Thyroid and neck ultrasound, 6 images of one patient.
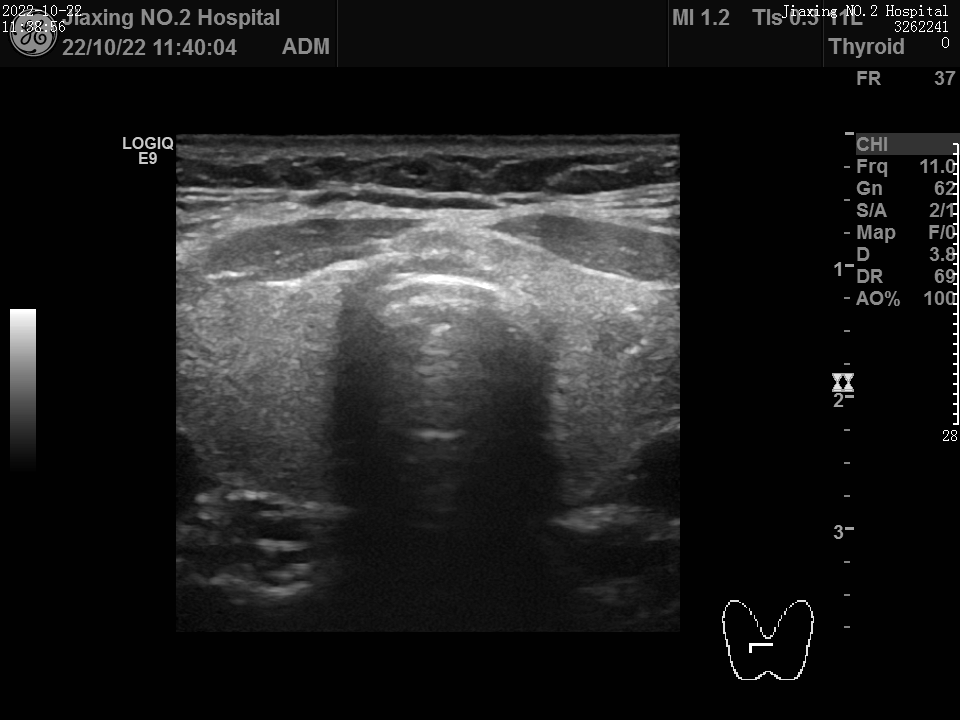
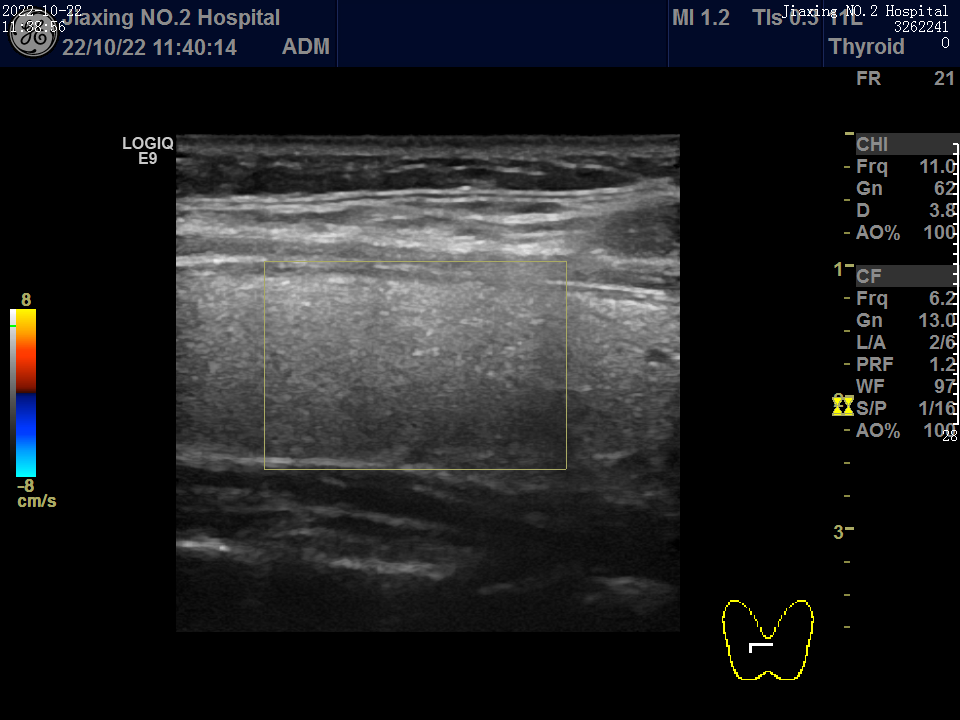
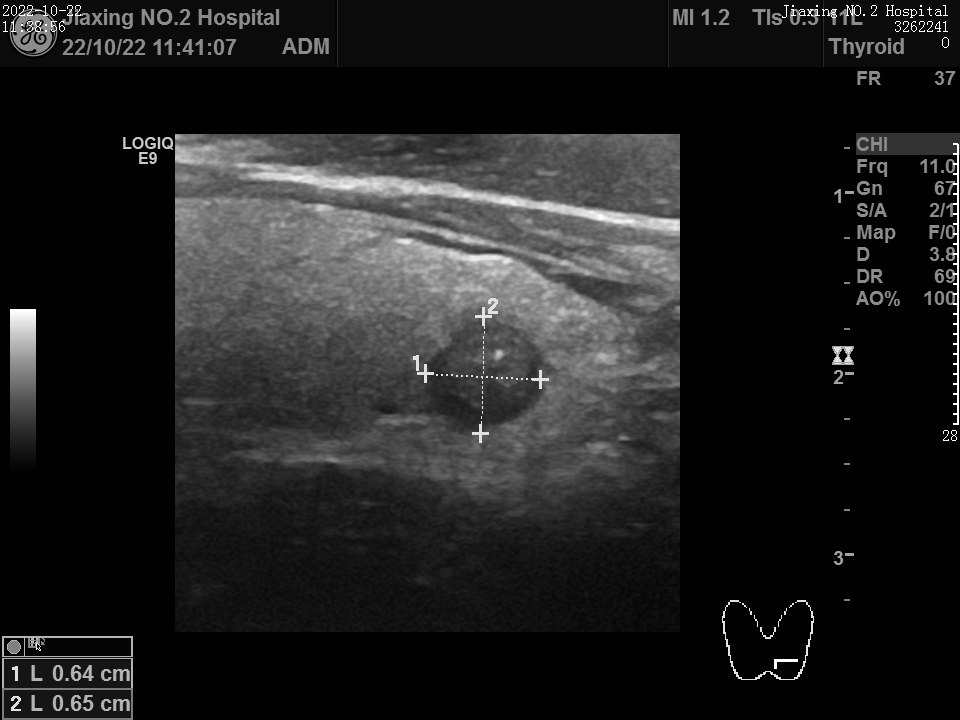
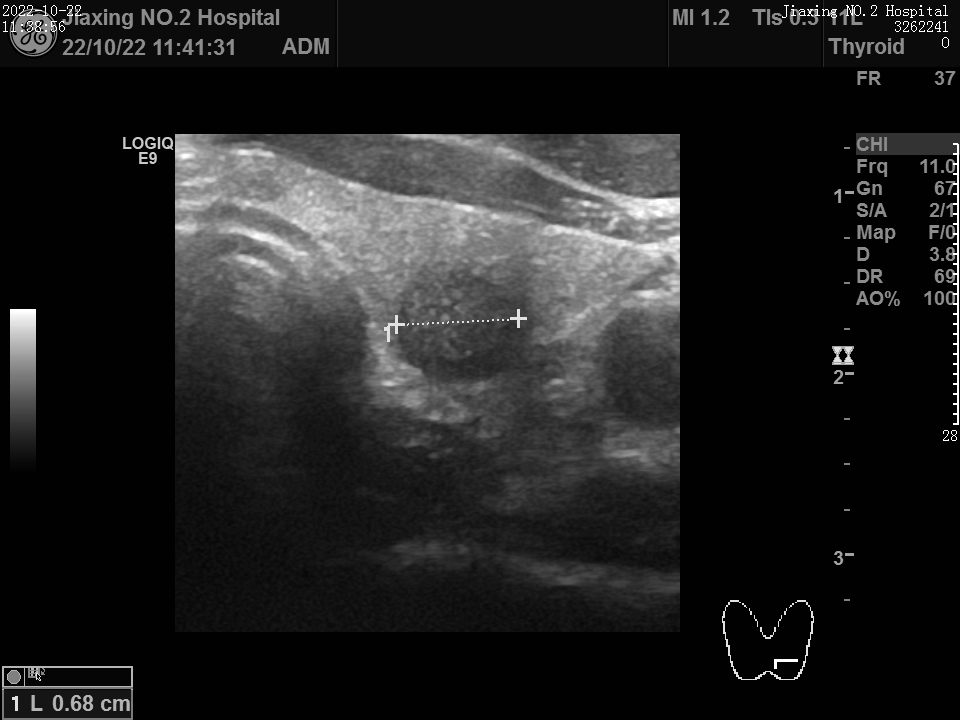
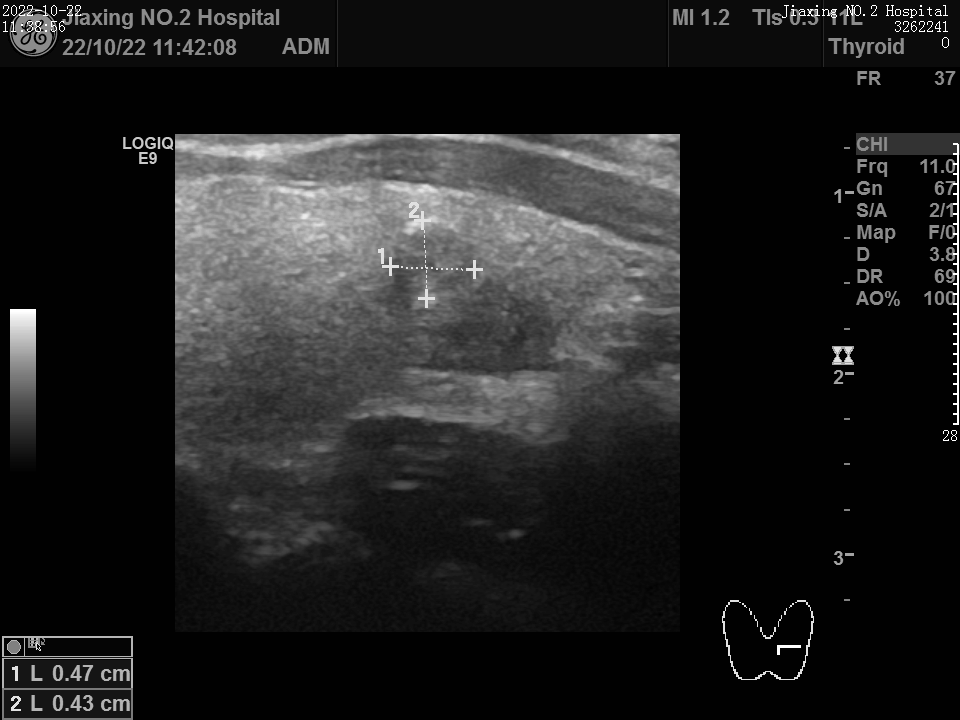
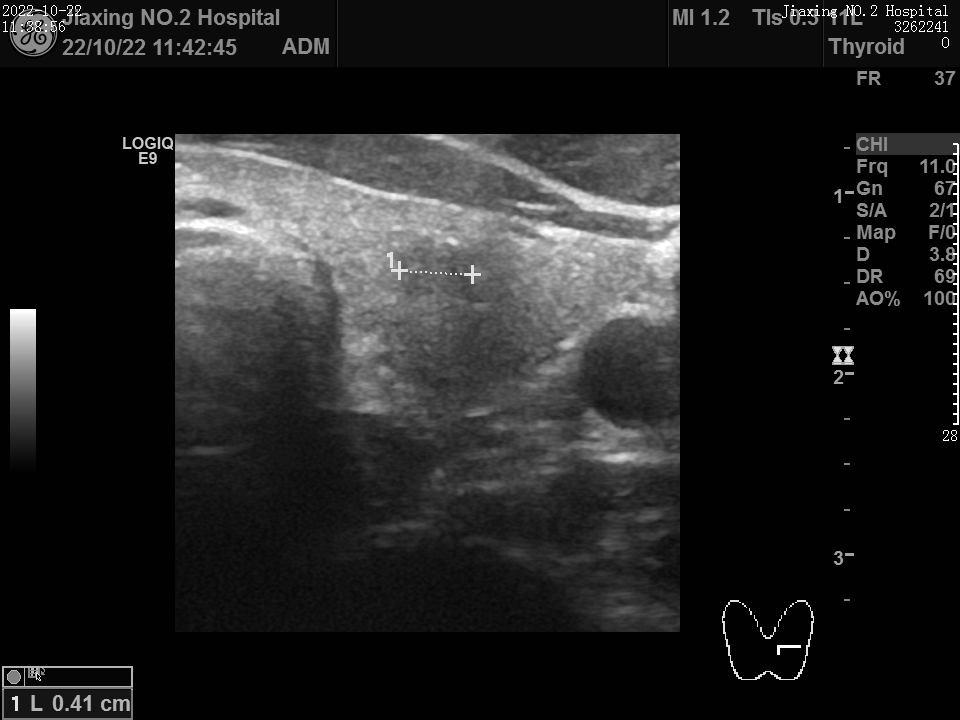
Grey-scale: images 1, 3, 4, 5 and 6. Colour Doppler: image 2. Transverse: images 1, 4 and 6. Calipers on images 3, 4, 5 and 6.
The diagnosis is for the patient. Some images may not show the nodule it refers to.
Surgical histology: malignant.